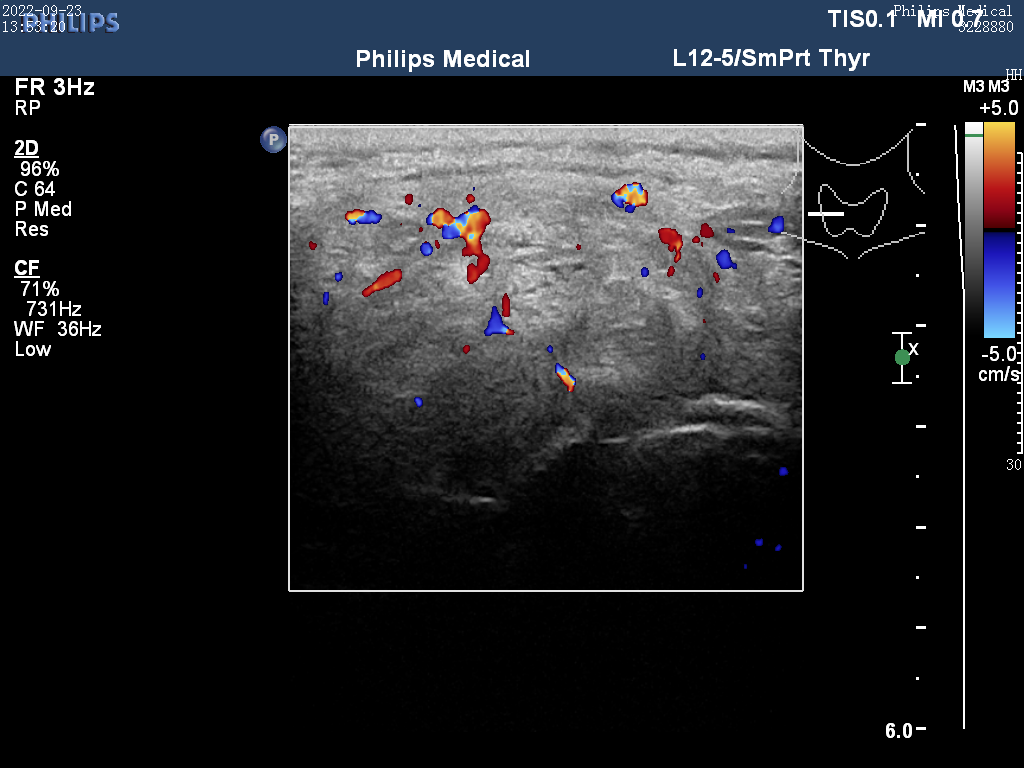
Thyroid sonography.
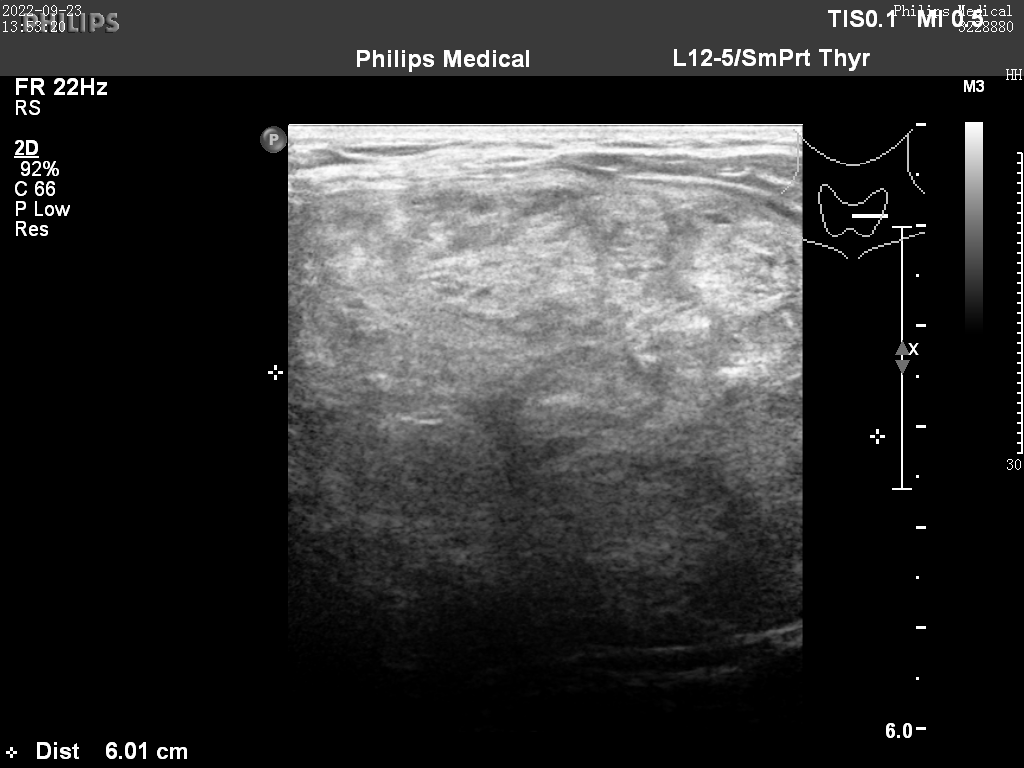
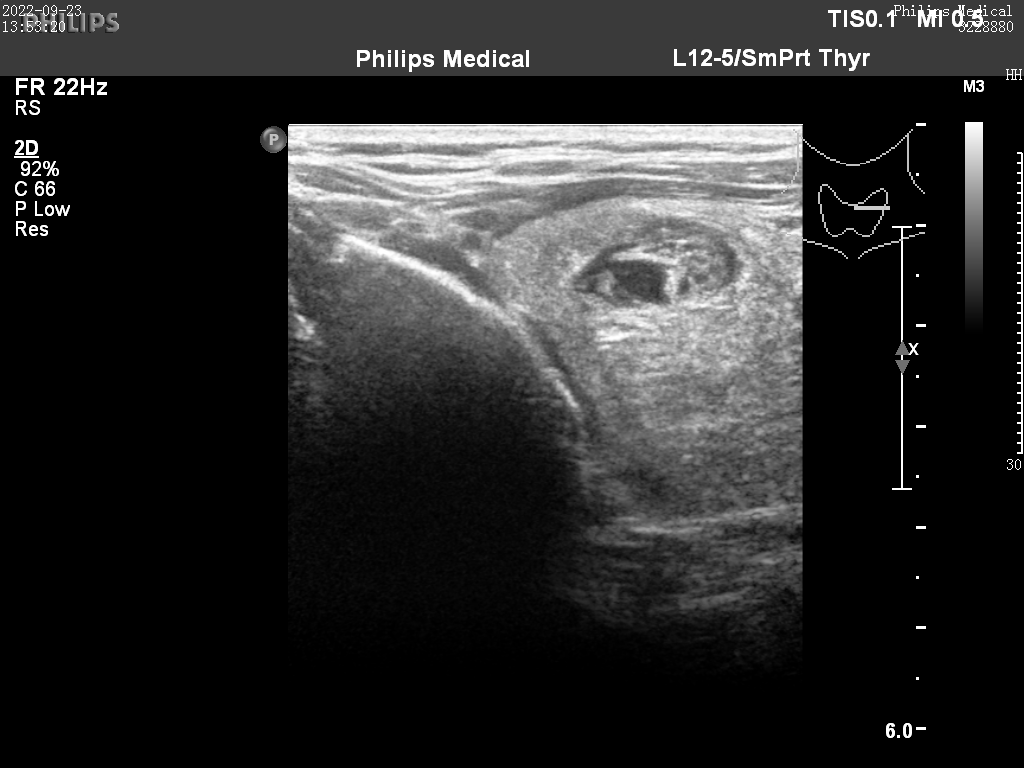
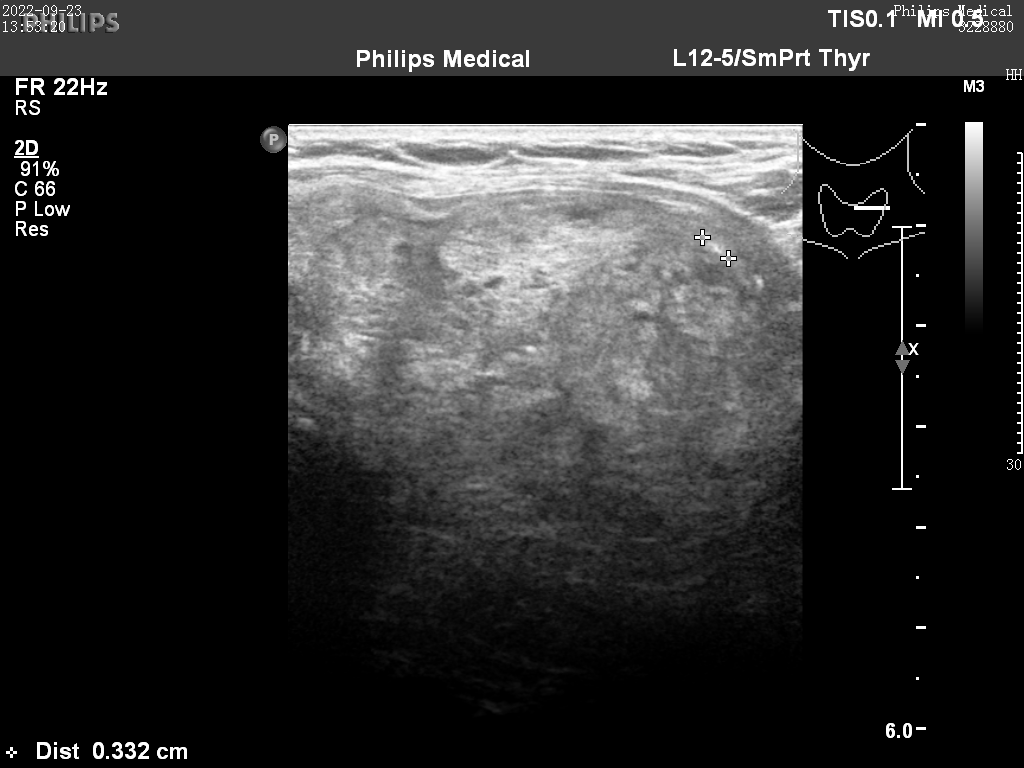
Grey-scale: images 2, 3 and 4. Colour Doppler: image 1. Transverse: images 1, 3 and 4. Calipers are placed on images 2 and 4.
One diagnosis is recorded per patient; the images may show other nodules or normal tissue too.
The patient had thyroid surgery, and histology showed benign disease.